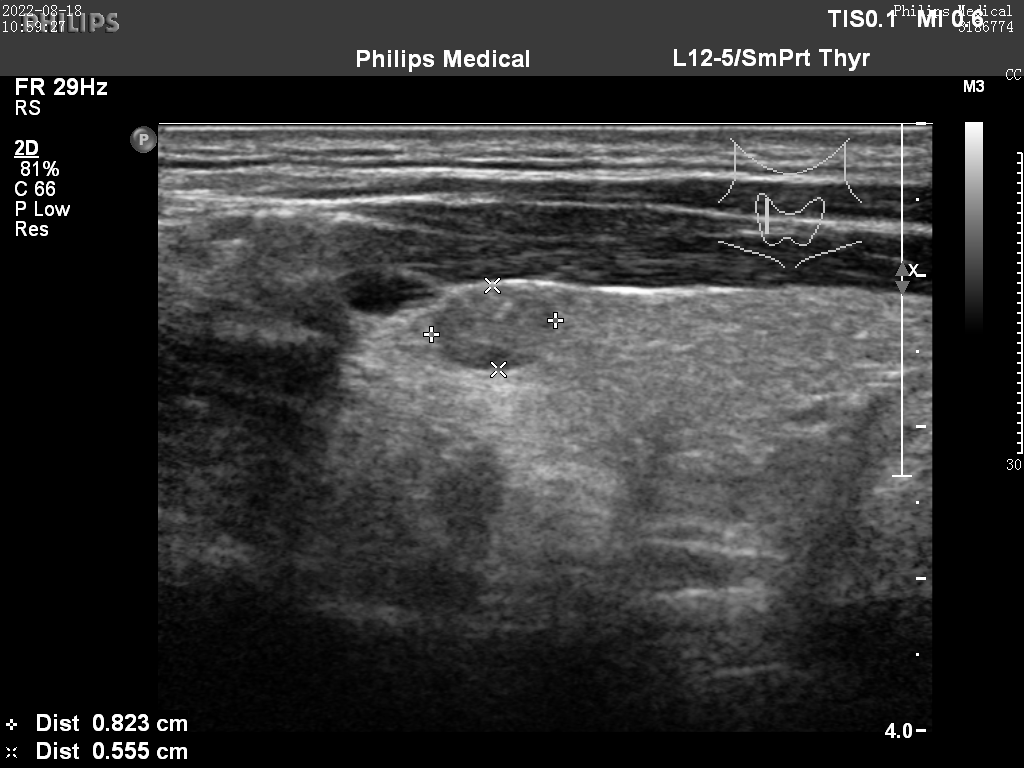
Ultrasound of the thyroid and neck.
Image 1: B-mode, with calipers.
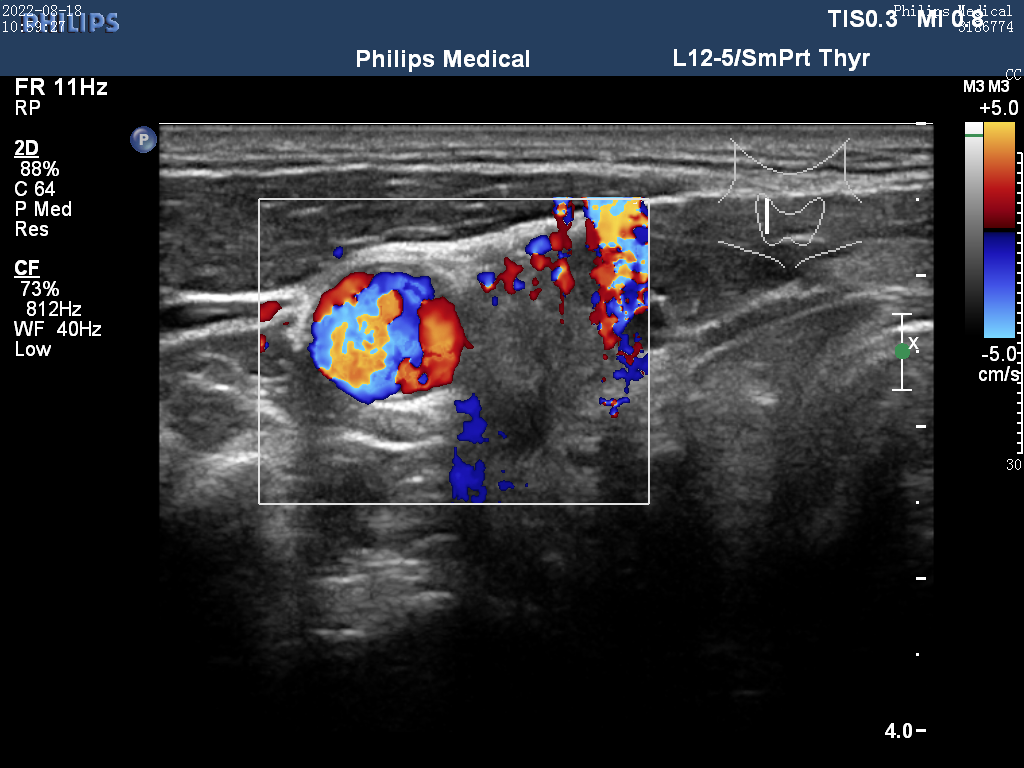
Image 2: Colour Doppler, transverse.
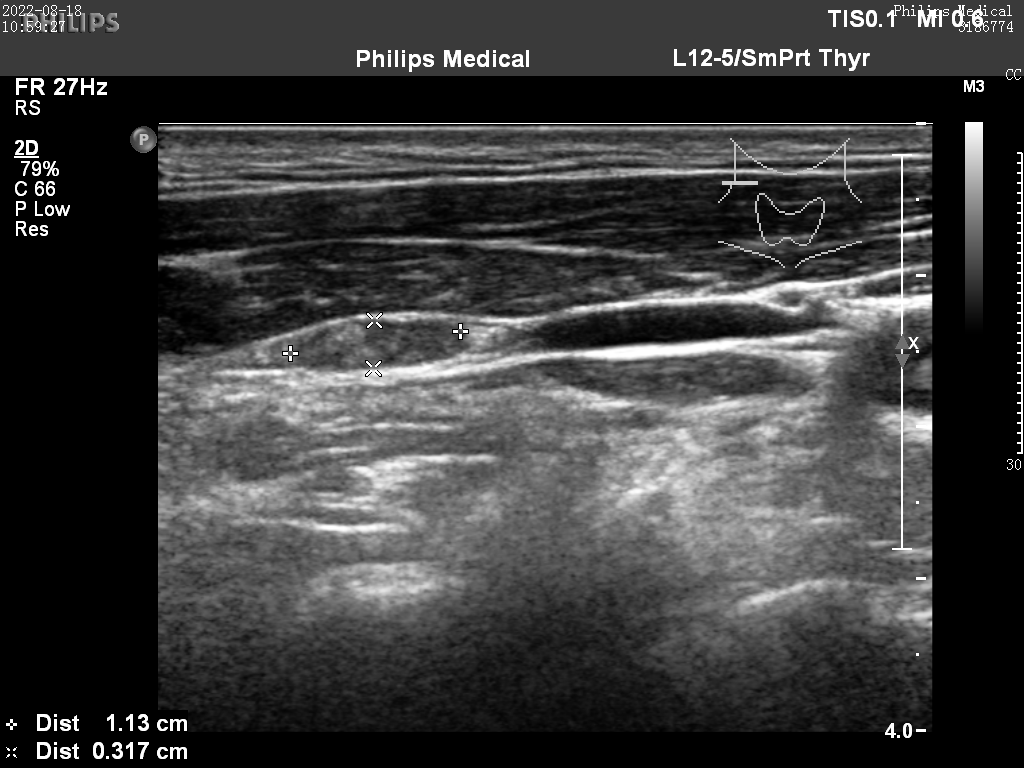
Image 3: B-mode, with calipers.
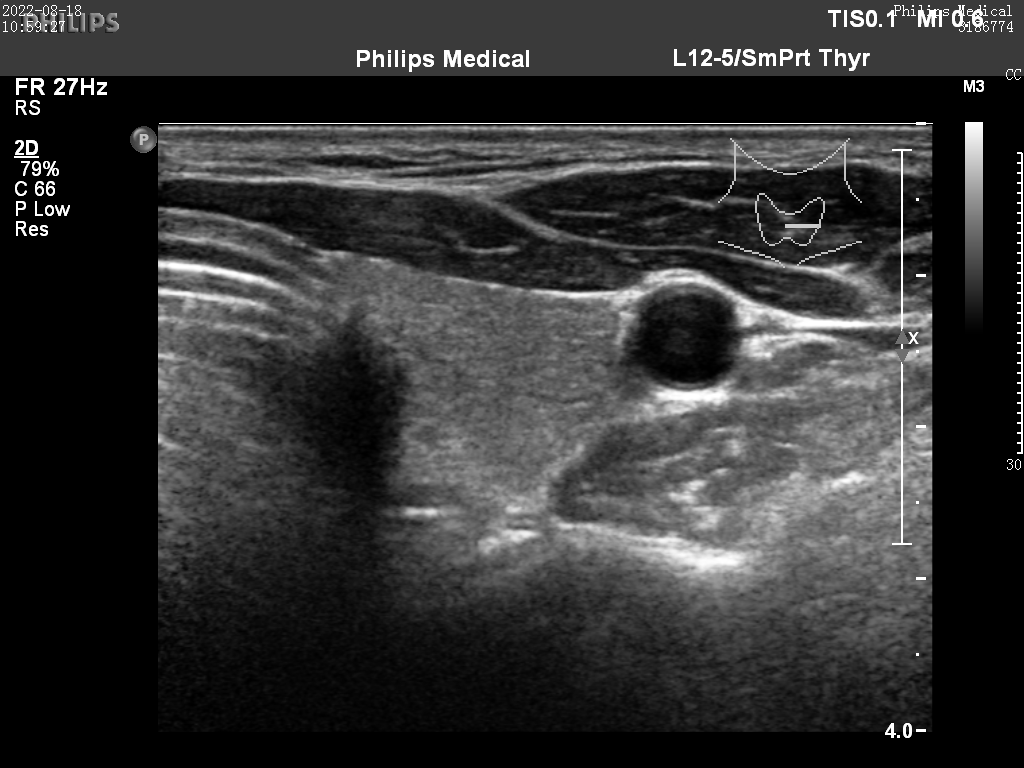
Image 4: B-mode, transverse.
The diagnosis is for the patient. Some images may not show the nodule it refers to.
The patient had thyroid surgery, and histology showed a malignant tumour.